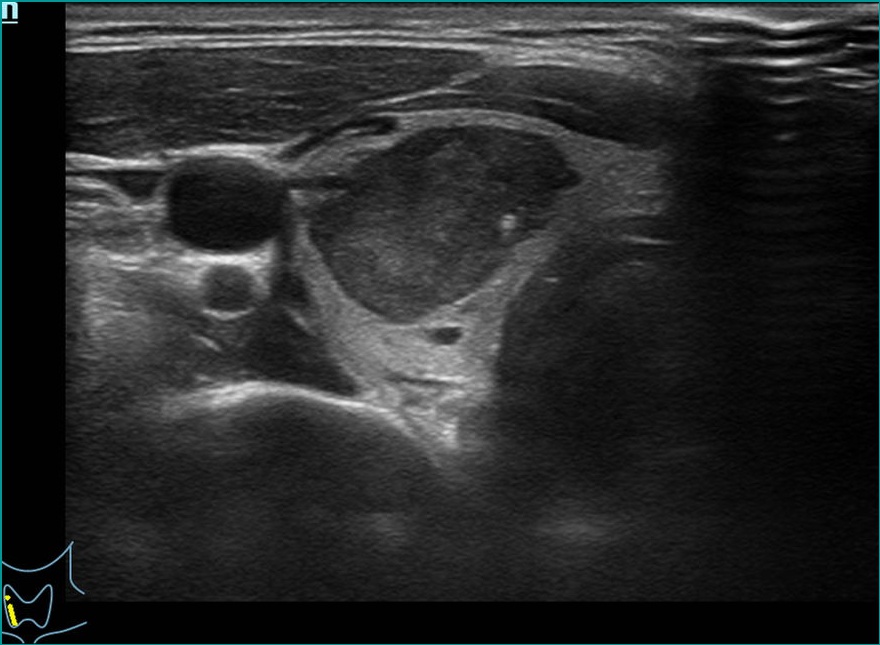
Thyroid and neck sonography.
Image 1: Grey-scale, transverse.
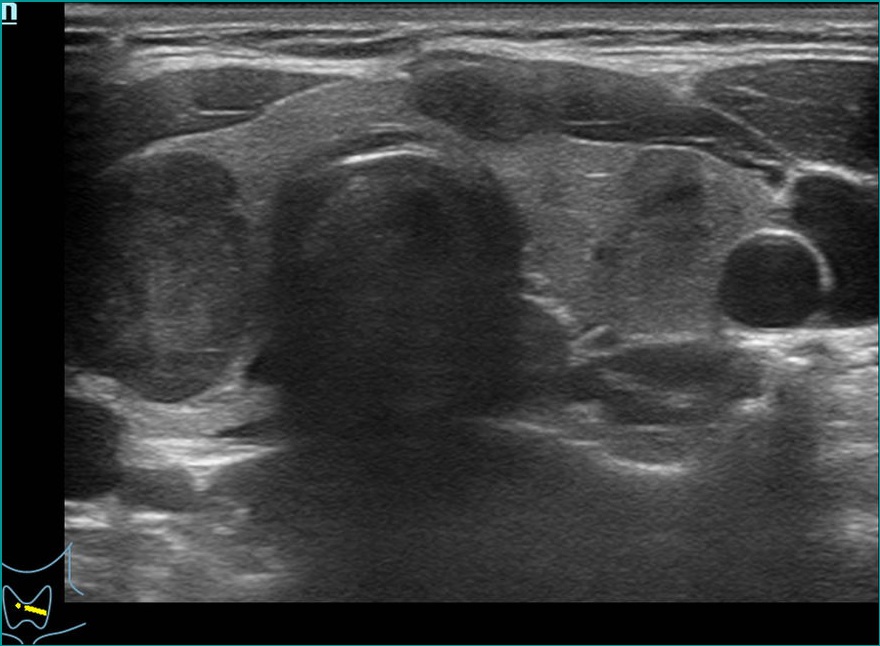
Image 2: Grey-scale, transverse.
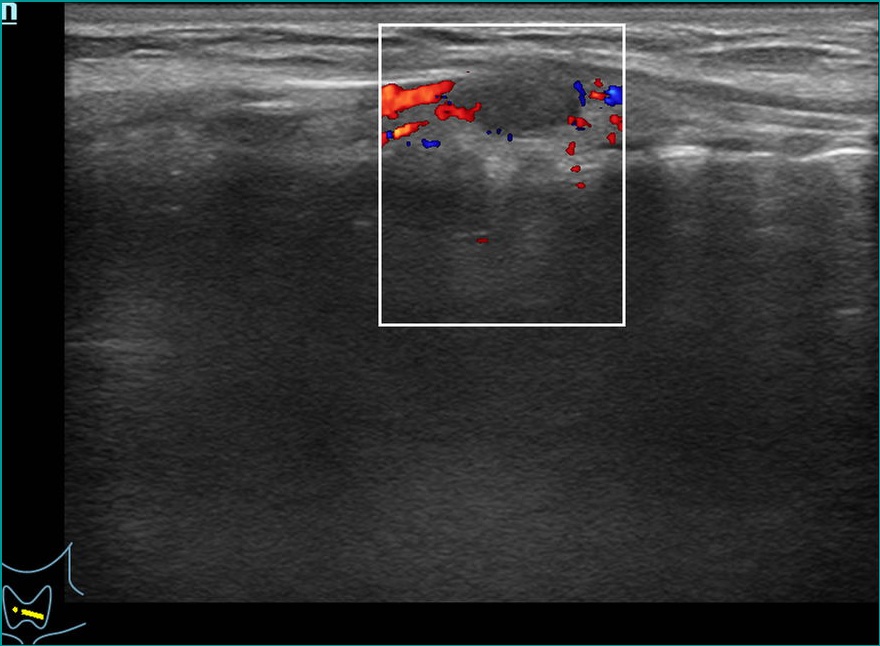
Image 3: Colour flow Doppler.
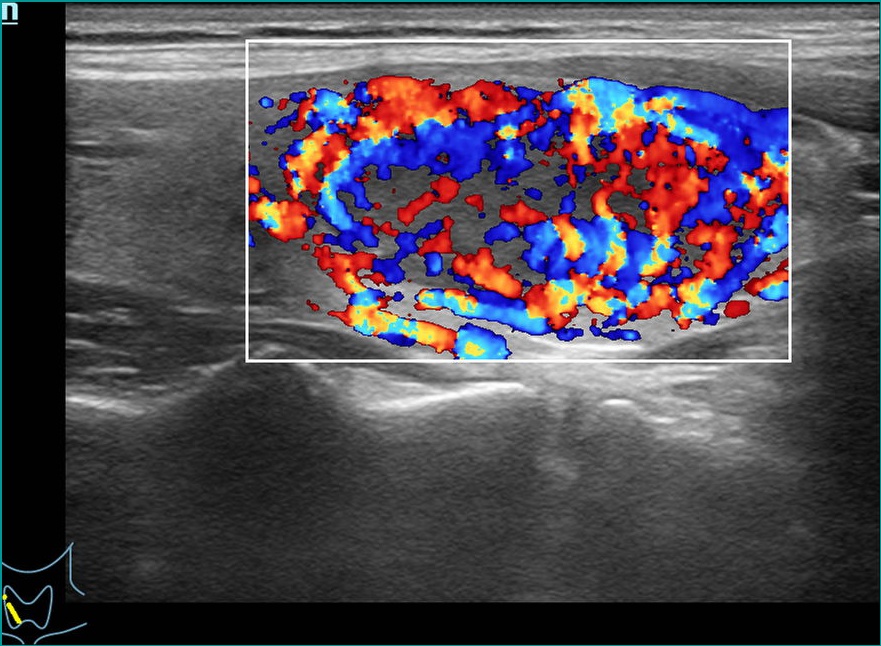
Image 4: Colour flow Doppler.
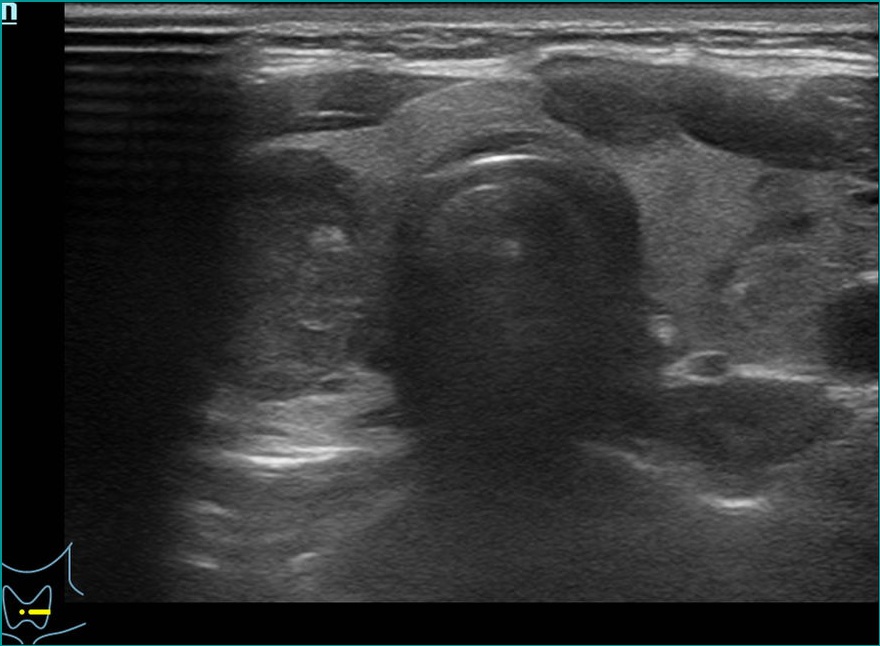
Image 5: Grey-scale, transverse.
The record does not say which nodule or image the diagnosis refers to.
The thyroid tissue removed at surgery was malignant on histology.